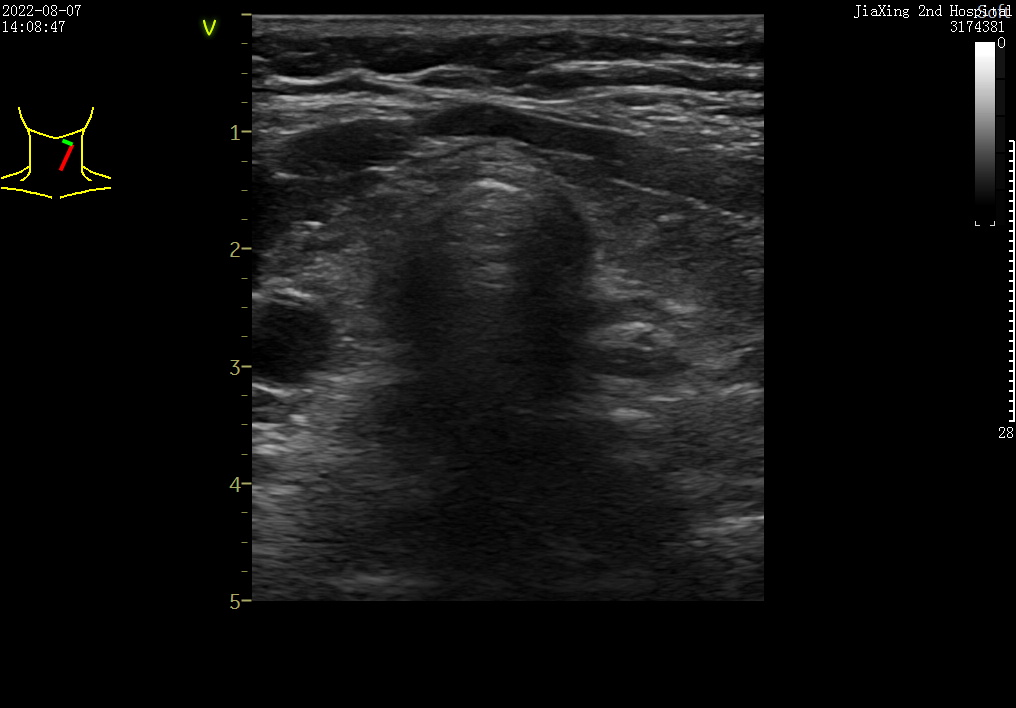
Thyroid ultrasound examination, with neck views.
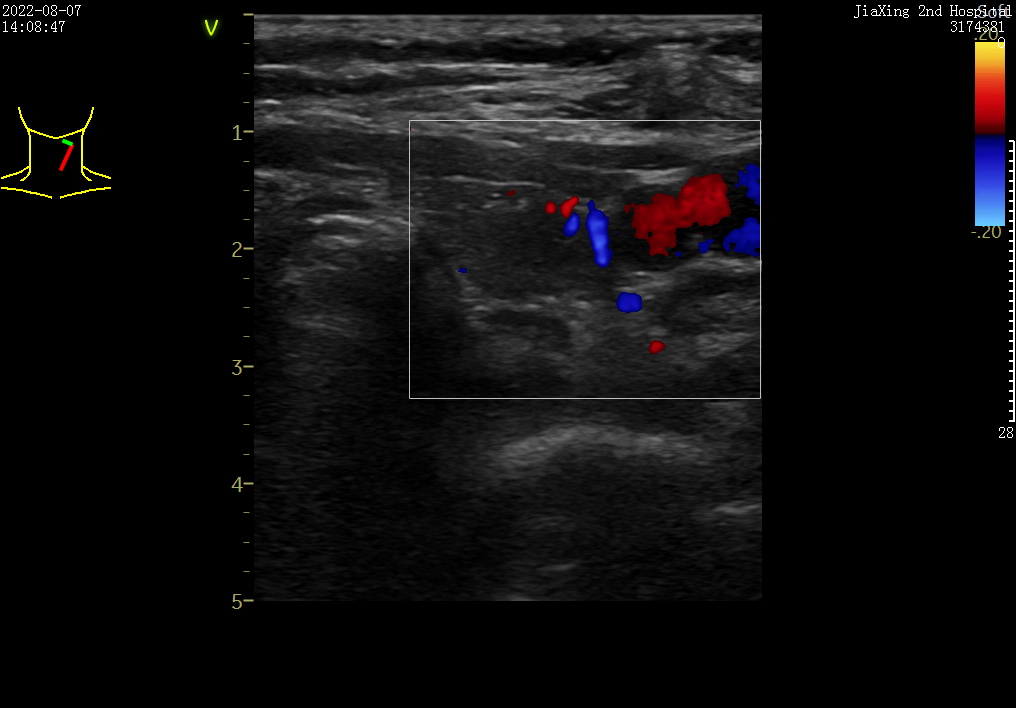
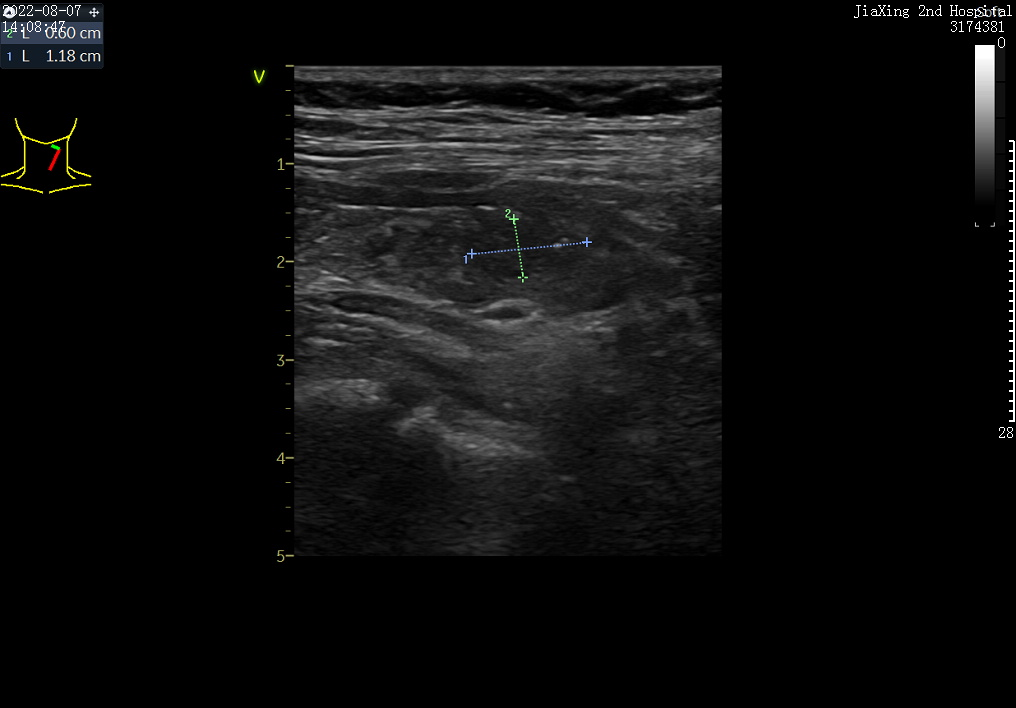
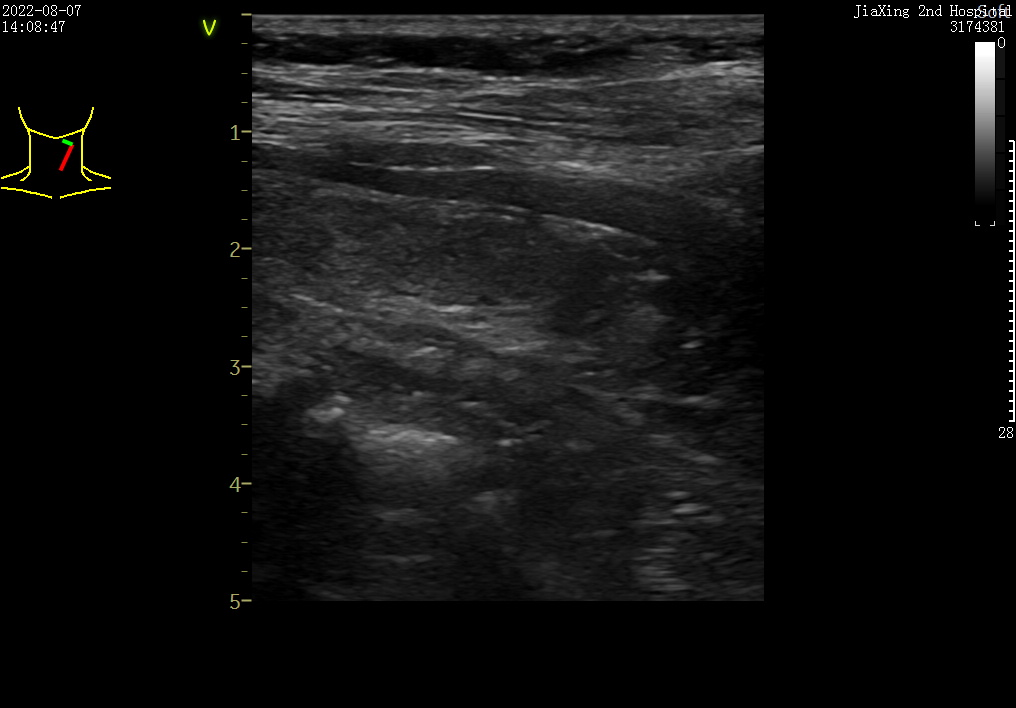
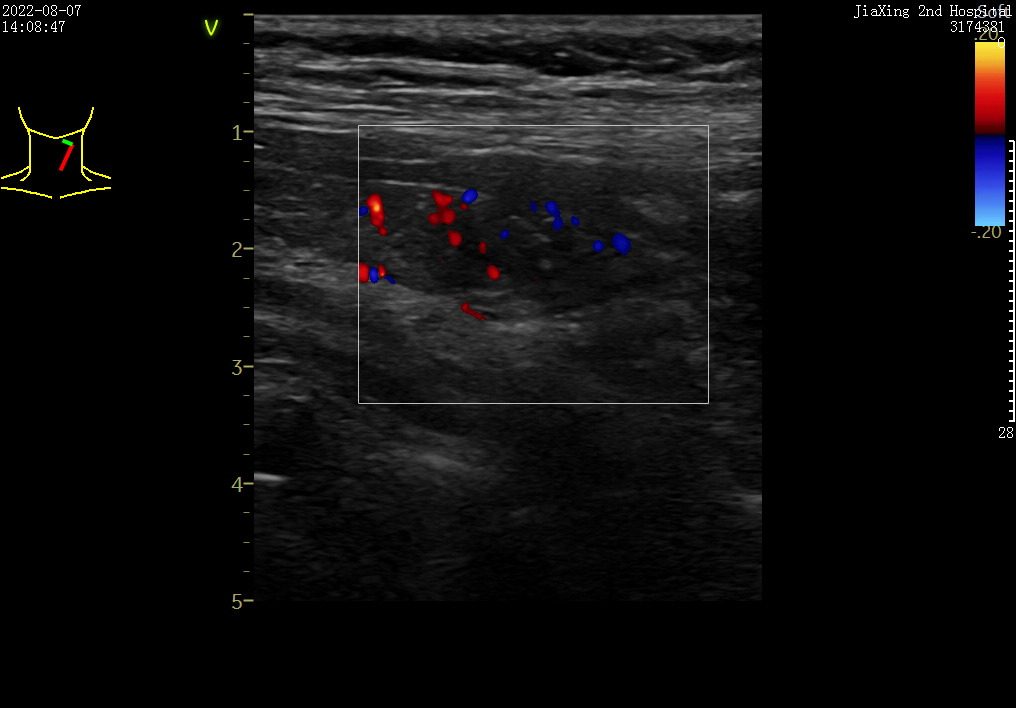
B-mode: images 1, 3 and 4. Colour Doppler: images 2 and 5. Calipers on image 3.
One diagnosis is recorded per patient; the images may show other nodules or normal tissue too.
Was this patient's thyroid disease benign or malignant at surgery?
The thyroid tissue removed at surgery was malignant on histology.